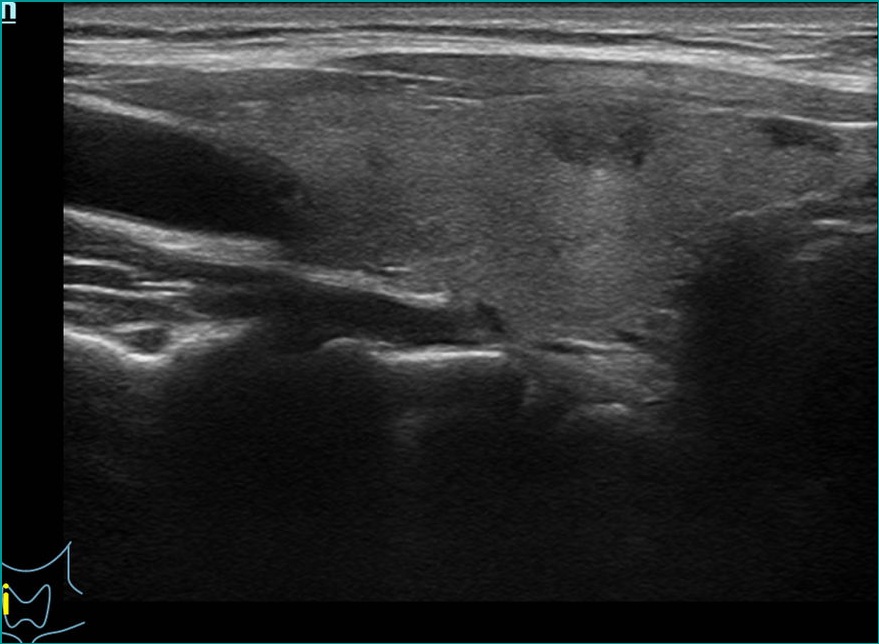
Thyroid ultrasound examination.
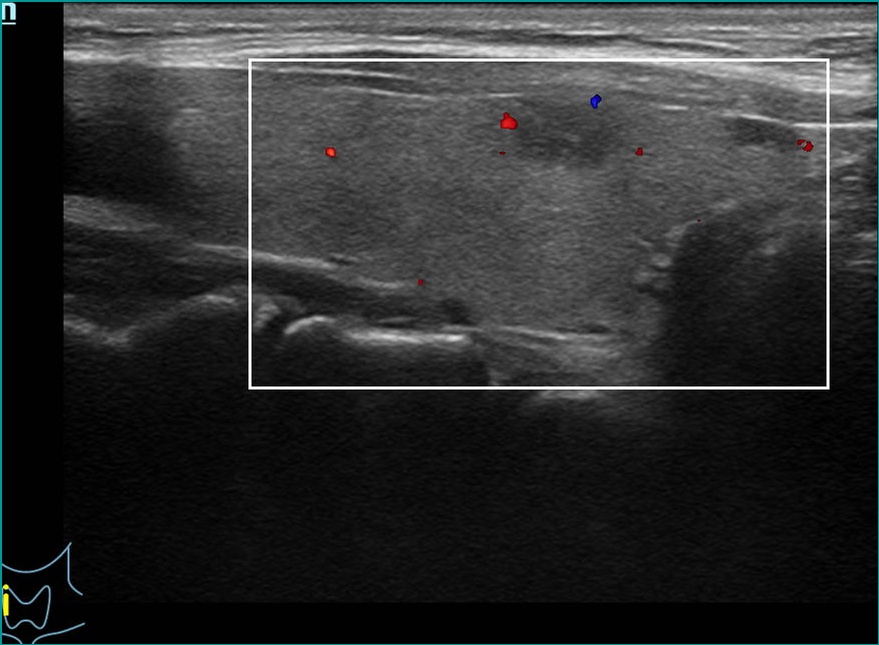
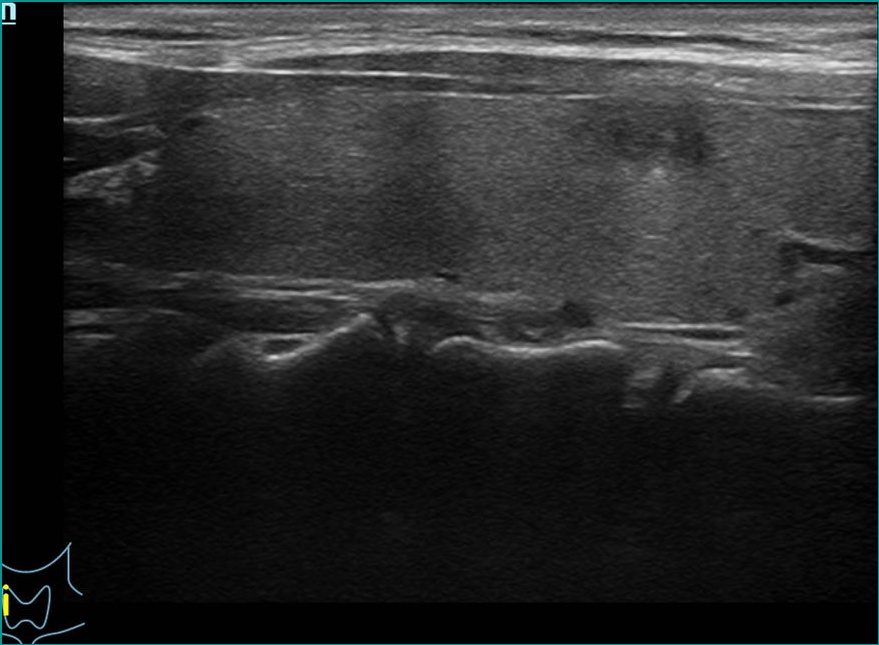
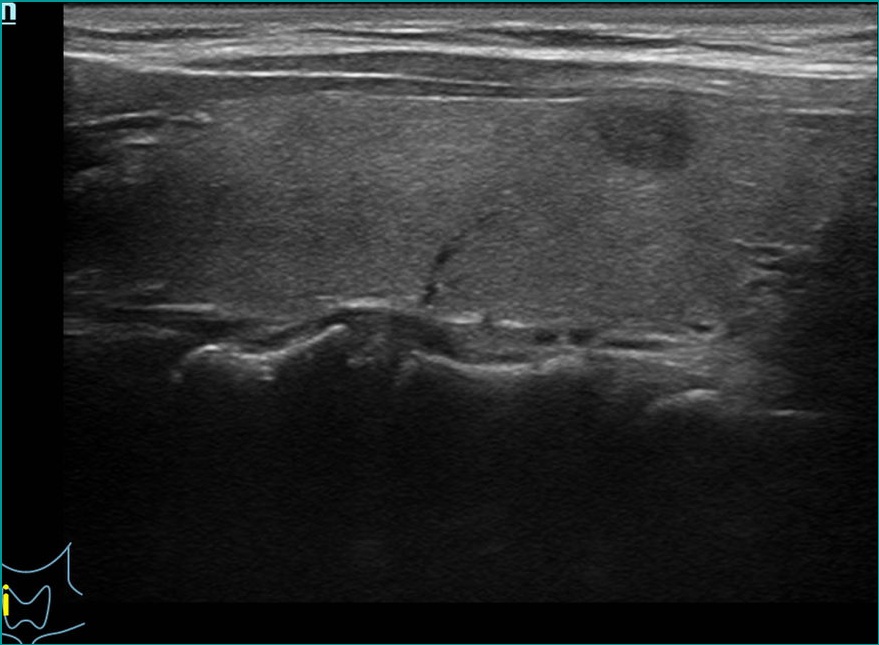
Grey-scale: images 1, 3 and 4. Doppler: image 2. Longitudinal: images 2, 3 and 4. No calipers are shown.
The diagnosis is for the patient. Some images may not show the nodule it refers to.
The thyroid tissue removed at surgery was malignant on histology.